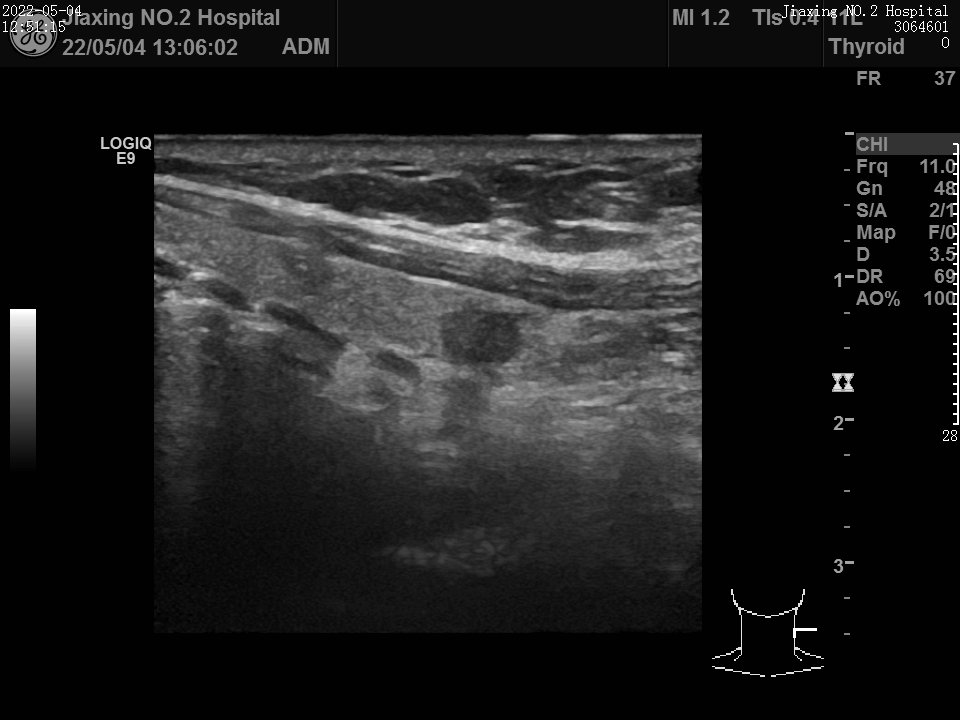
Ultrasound of the thyroid and neck.
Image 1: Grey-scale.
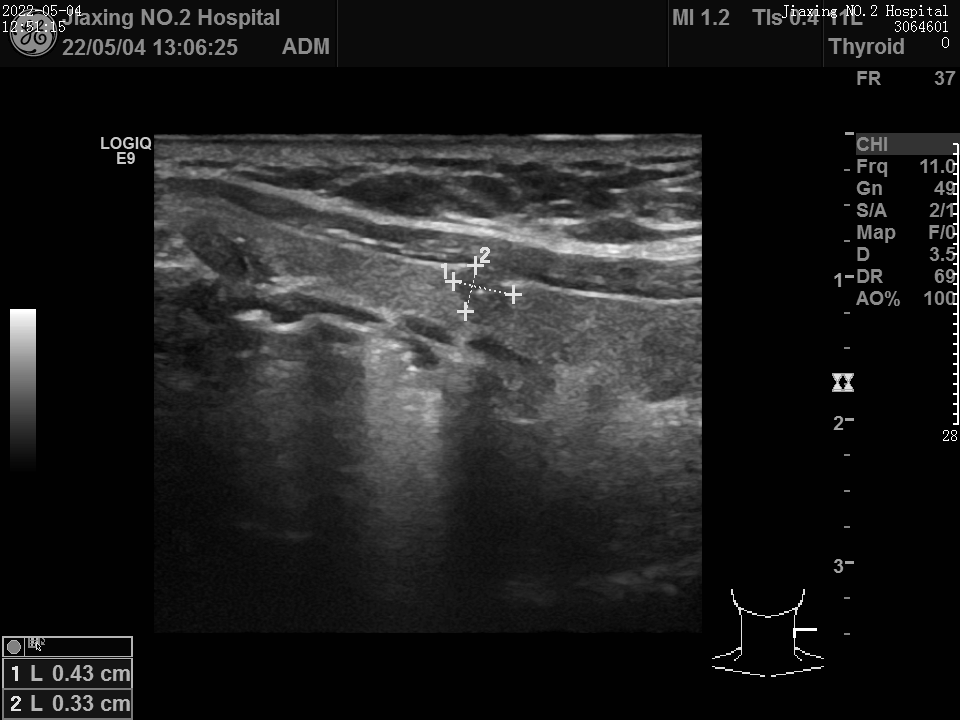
Image 2: Grey-scale, with calipers.
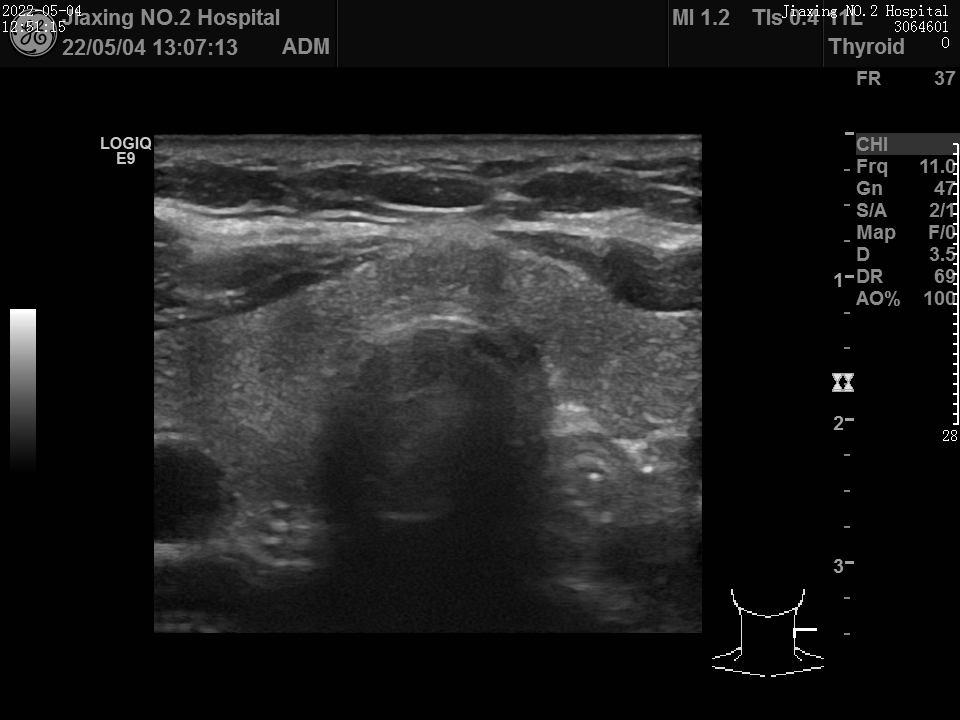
Image 3: Grey-scale, transverse.
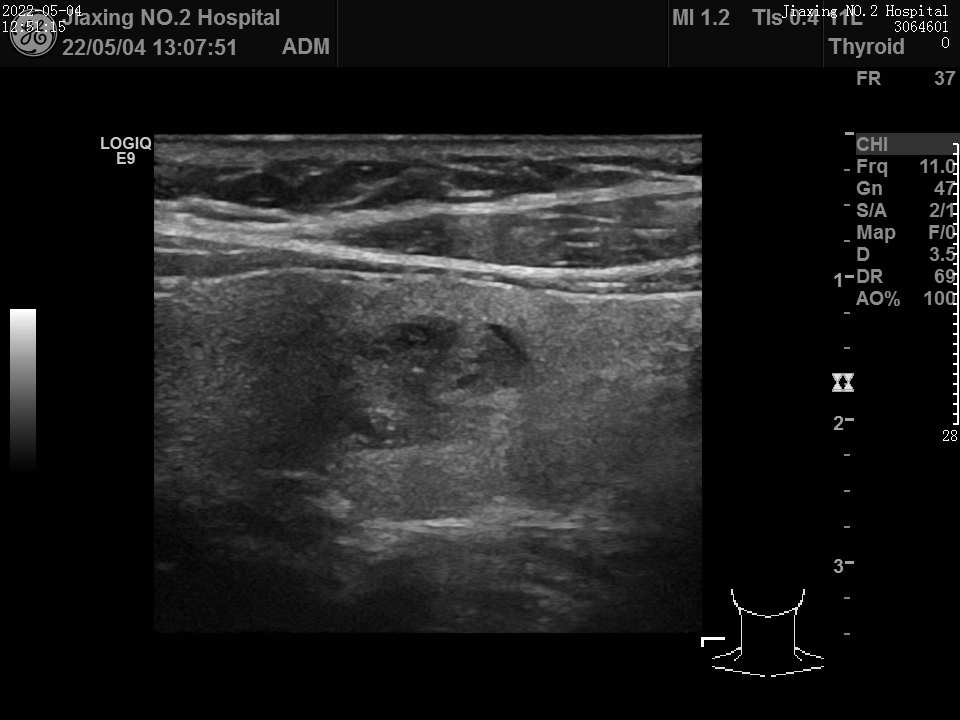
Image 4: Grey-scale.
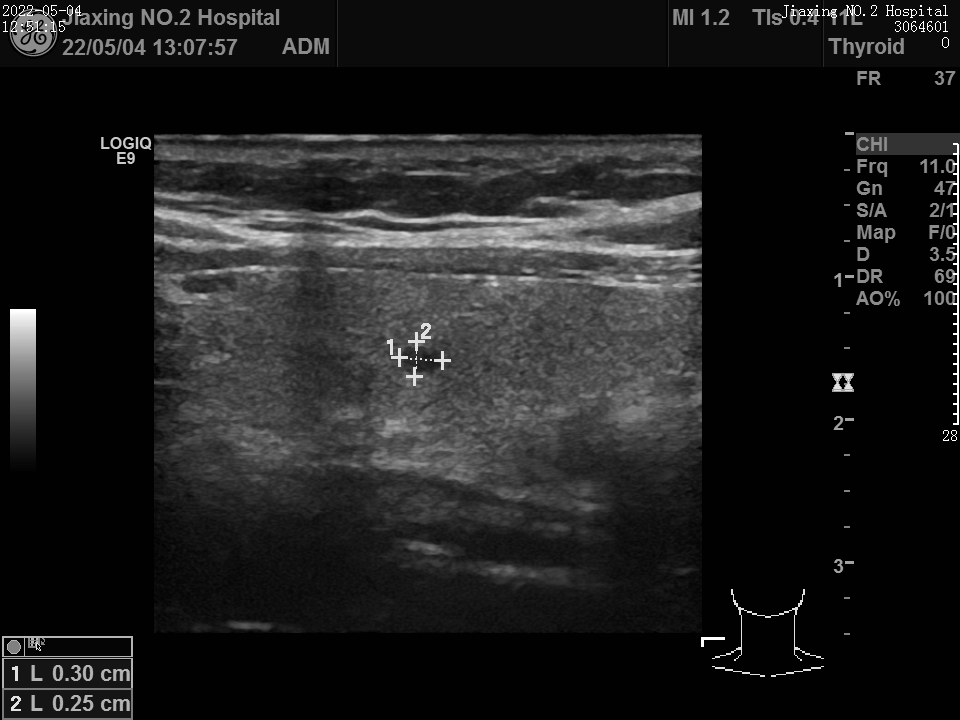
Image 5: Grey-scale, with calipers.
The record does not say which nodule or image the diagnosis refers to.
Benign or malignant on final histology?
The thyroid tissue removed at surgery was malignant on histology.